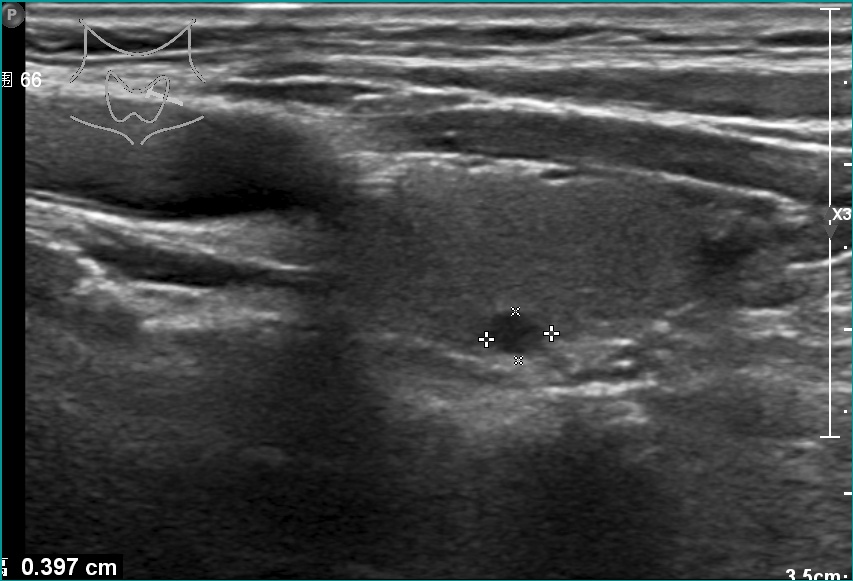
Ultrasound of the thyroid and neck.
Image 1: Grey-scale, longitudinal, calipers placed.
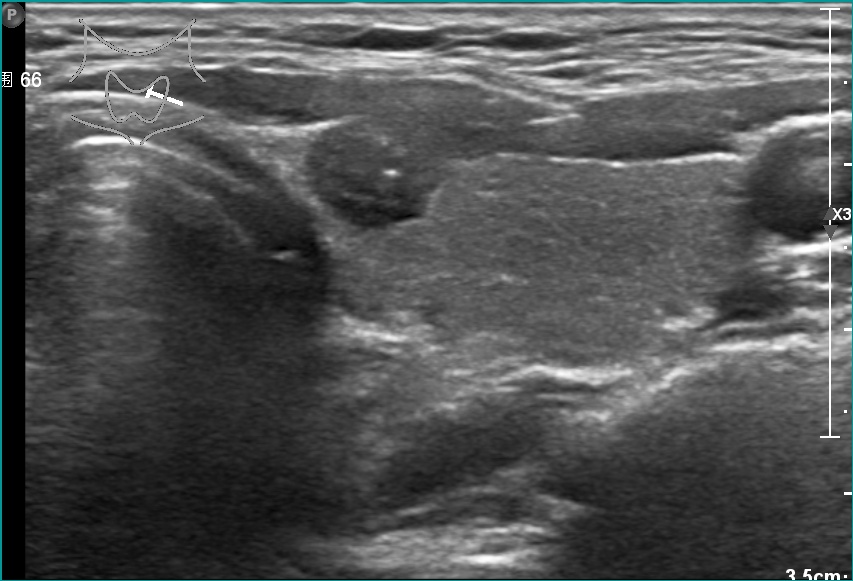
Image 2: Grey-scale.
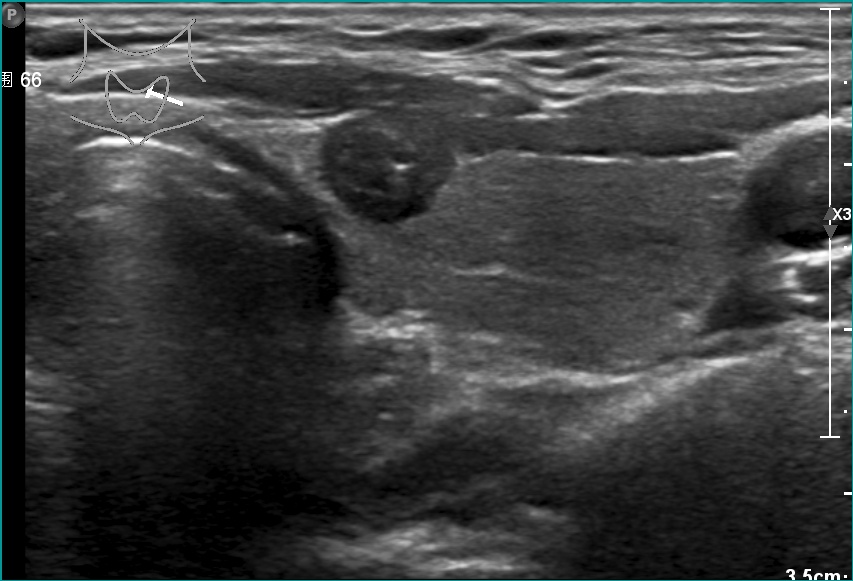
Image 3: Grey-scale.
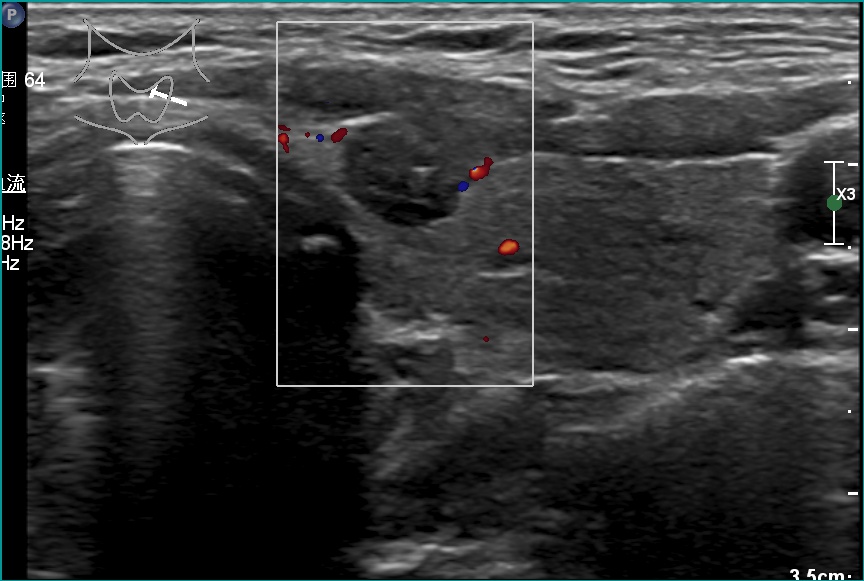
Image 4: Doppler, transverse.
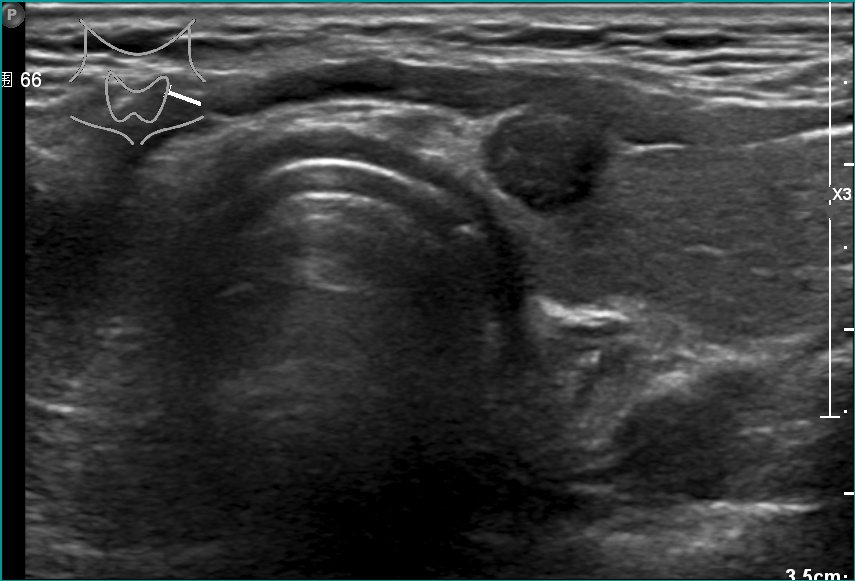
Image 5: Grey-scale, transverse.
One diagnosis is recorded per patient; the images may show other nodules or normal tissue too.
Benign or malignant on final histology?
Malignant.